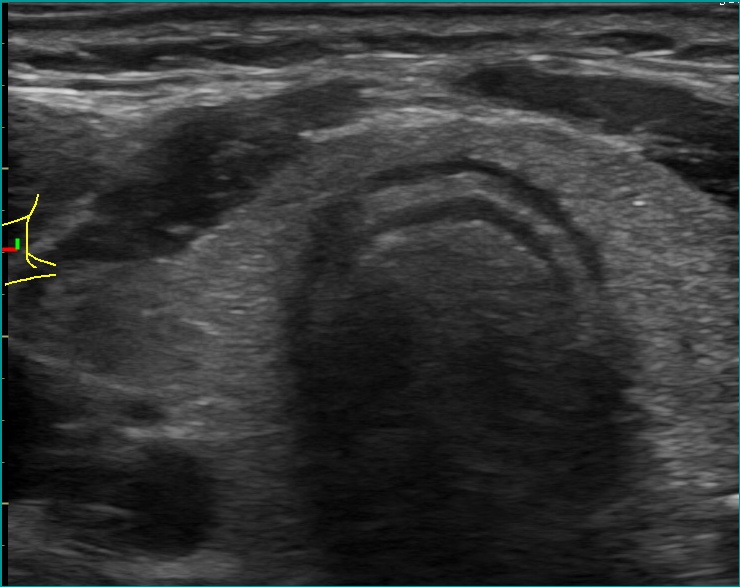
Thyroid ultrasound examination.
Image 1: Grey-scale.
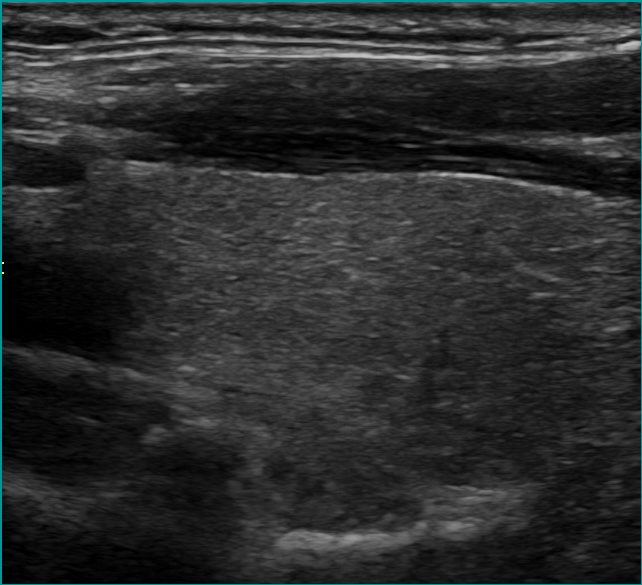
Image 2: Grey-scale, longitudinal.
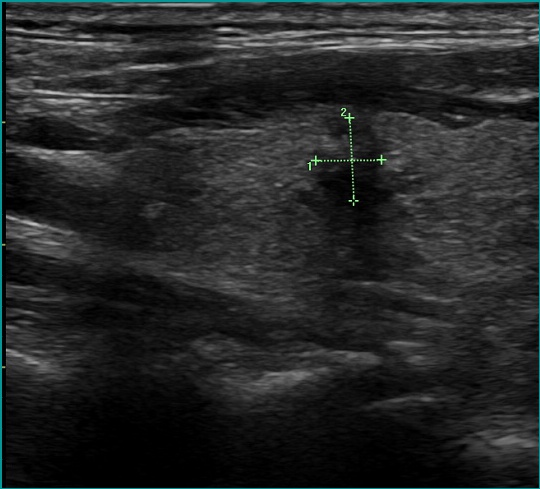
Image 3: Grey-scale, calipers placed.
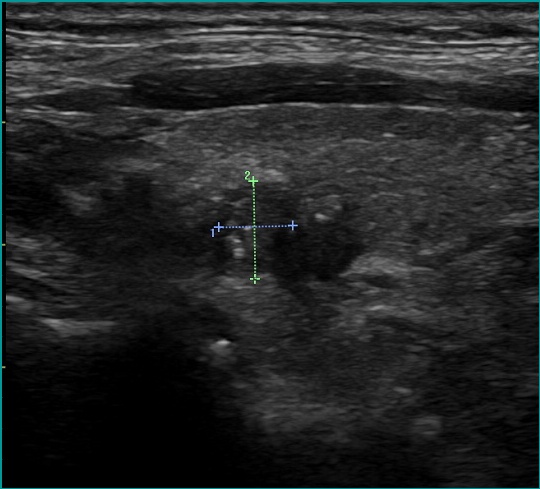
Image 4: Grey-scale, calipers placed.
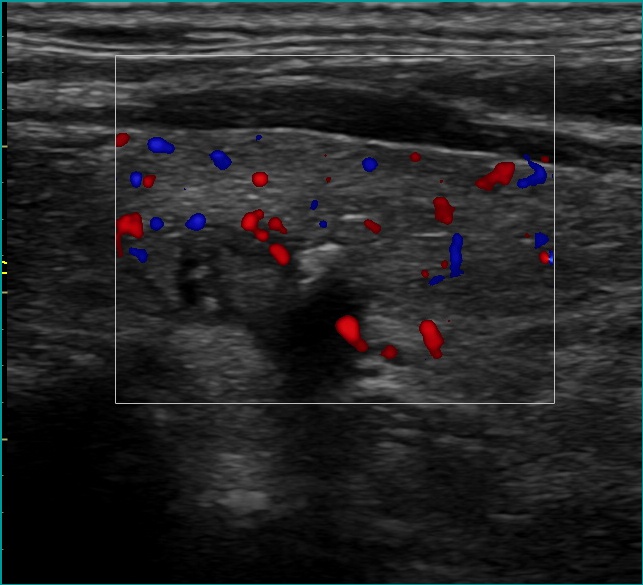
Image 5: Colour Doppler.
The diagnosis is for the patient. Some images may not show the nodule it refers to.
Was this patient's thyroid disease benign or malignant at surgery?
The patient had thyroid surgery, and histology showed a malignant tumour.